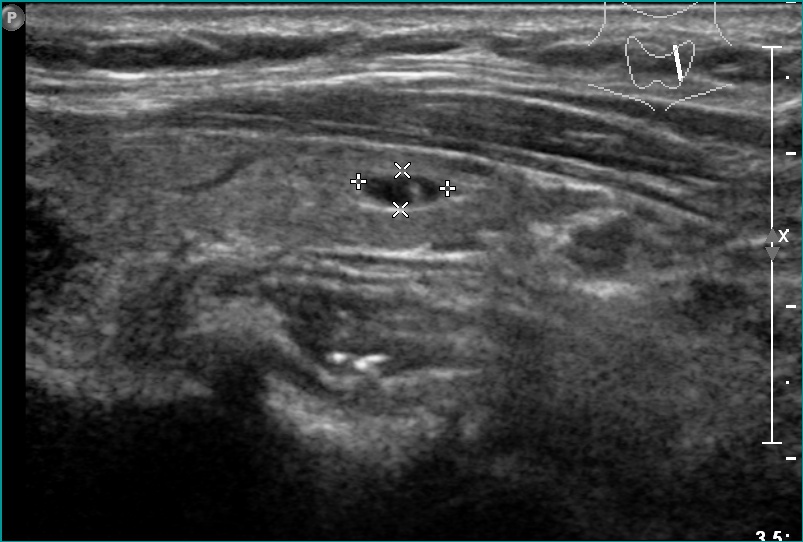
Ultrasound of the thyroid and neck.
Image 1: Grey-scale, longitudinal, with calipers.
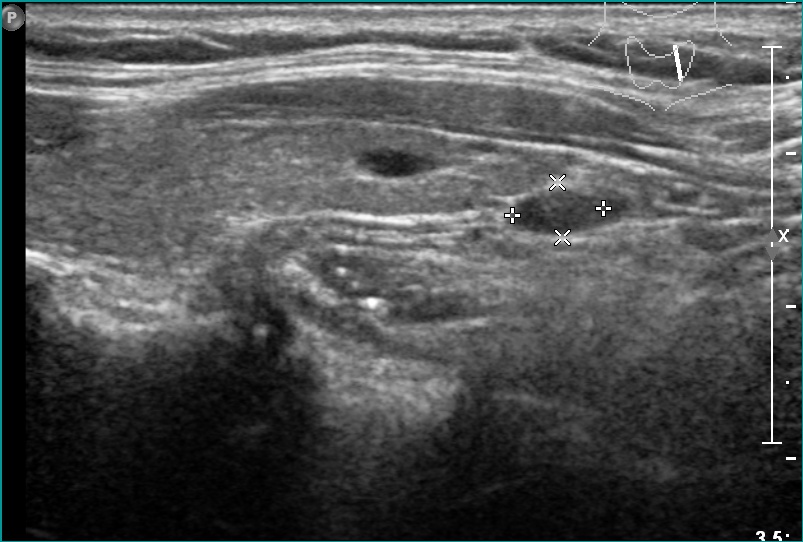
Image 2: Grey-scale, longitudinal, with calipers.
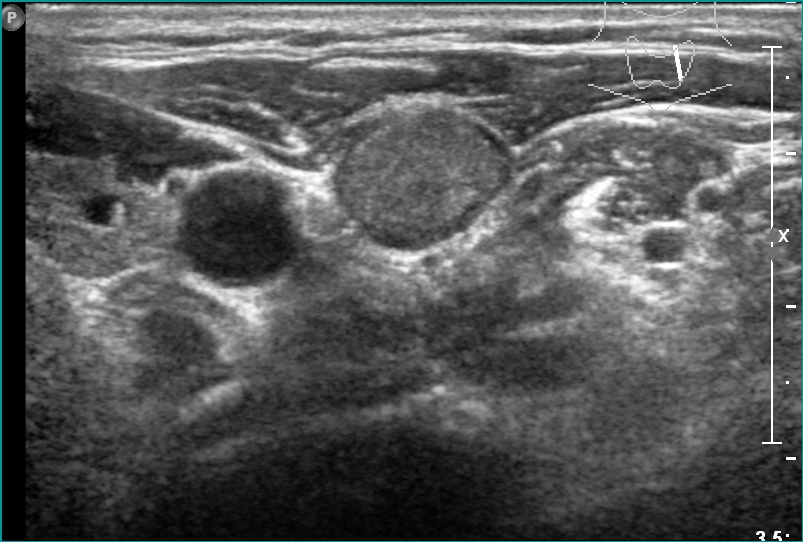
Image 3: Grey-scale.
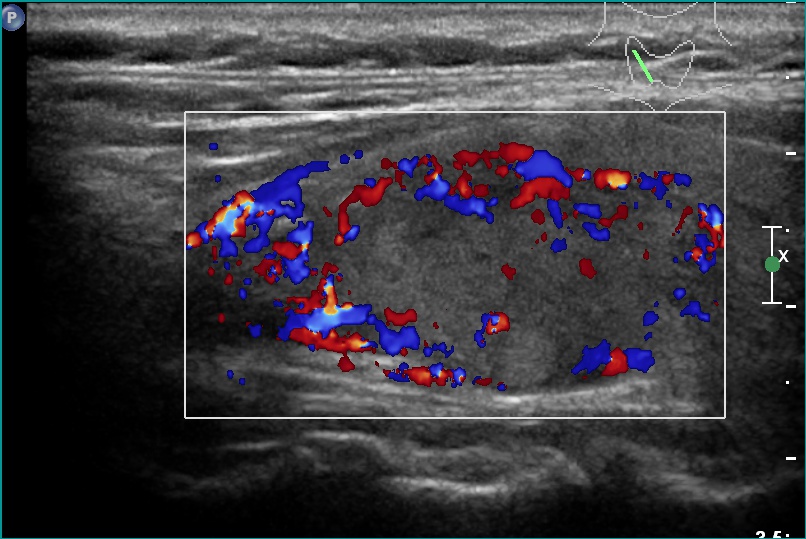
Image 4: Colour flow Doppler, longitudinal.
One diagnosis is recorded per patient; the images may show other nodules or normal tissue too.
Postoperative pathology: malignant.